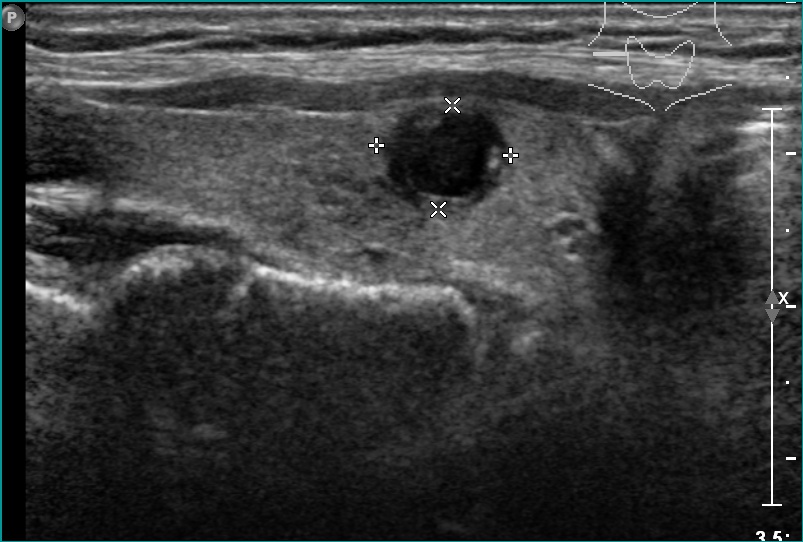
Thyroid ultrasound examination, with neck views.
Image 1: Grey-scale, with calipers.
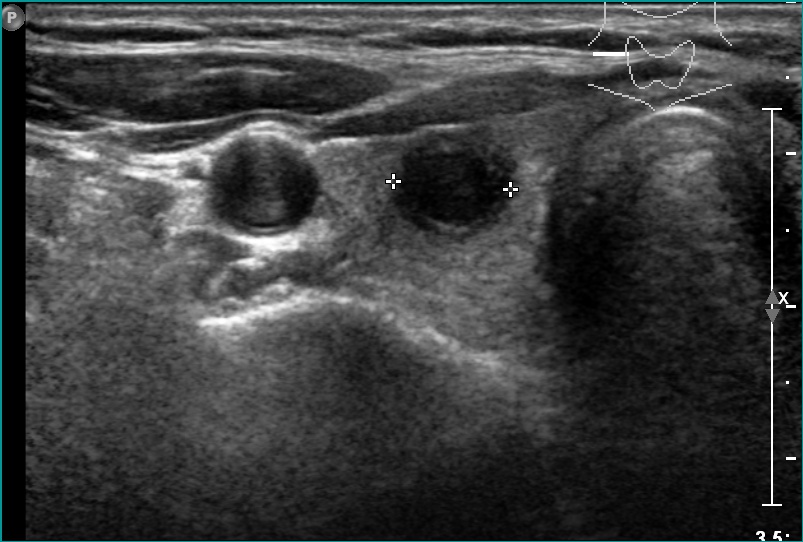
Image 2: Grey-scale, transverse, with calipers.
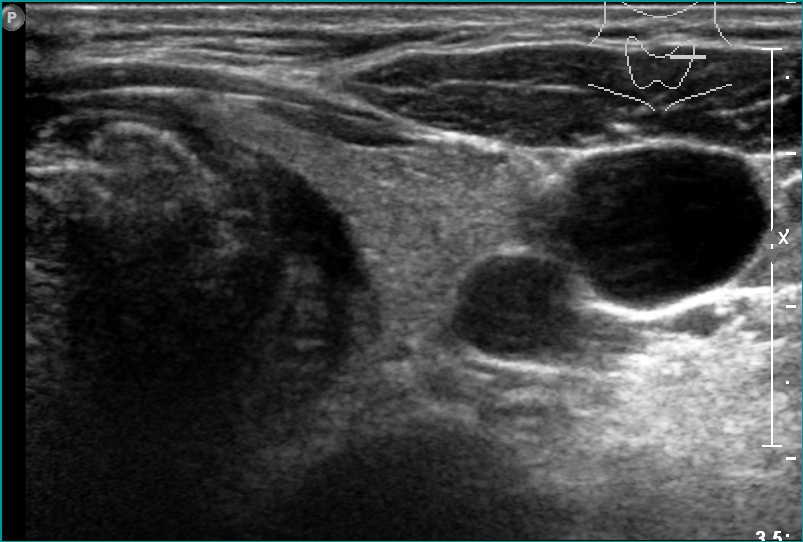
Image 3: Grey-scale, transverse.
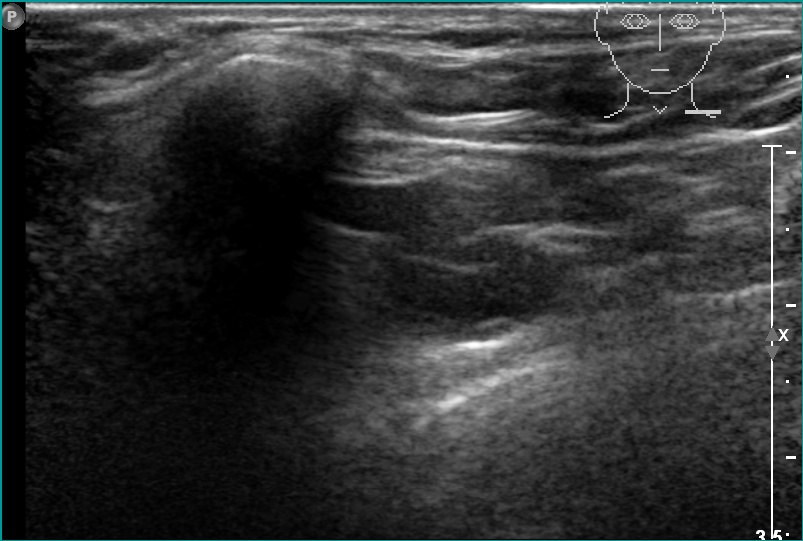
Image 4: Grey-scale.
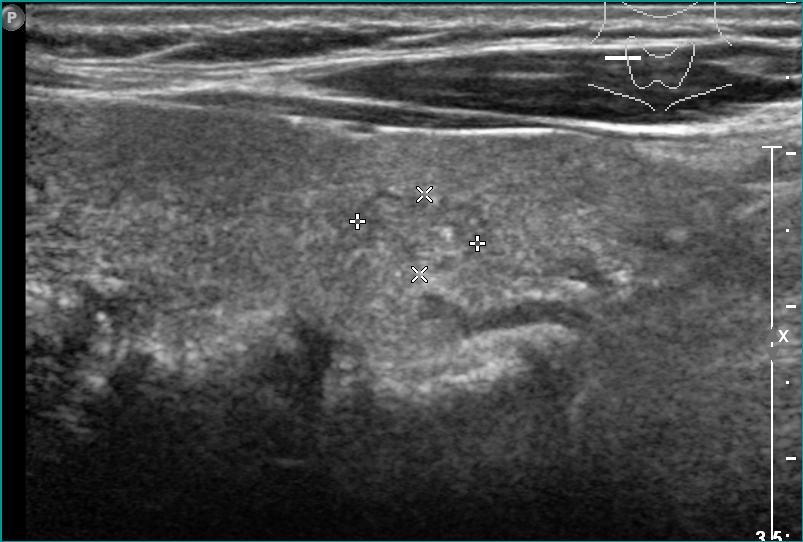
Image 5: Grey-scale, transverse, with calipers.
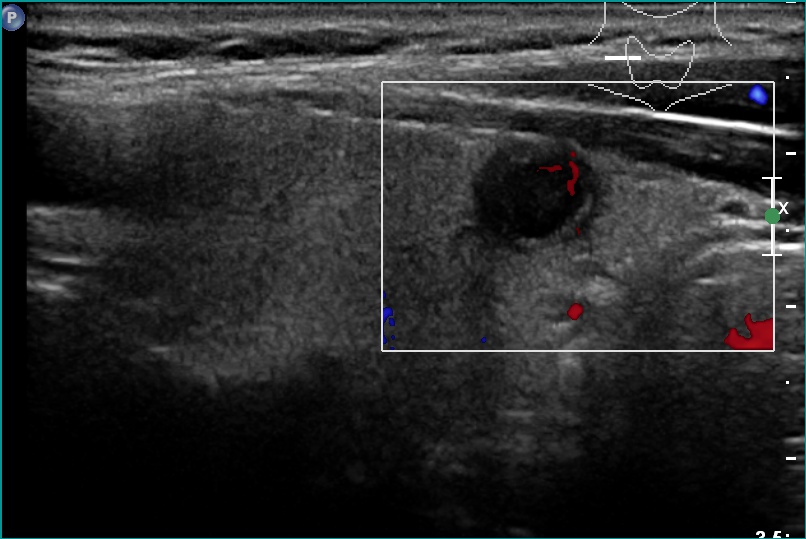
Image 6: Colour flow Doppler, transverse.
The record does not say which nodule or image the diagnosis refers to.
Surgical histology: benign.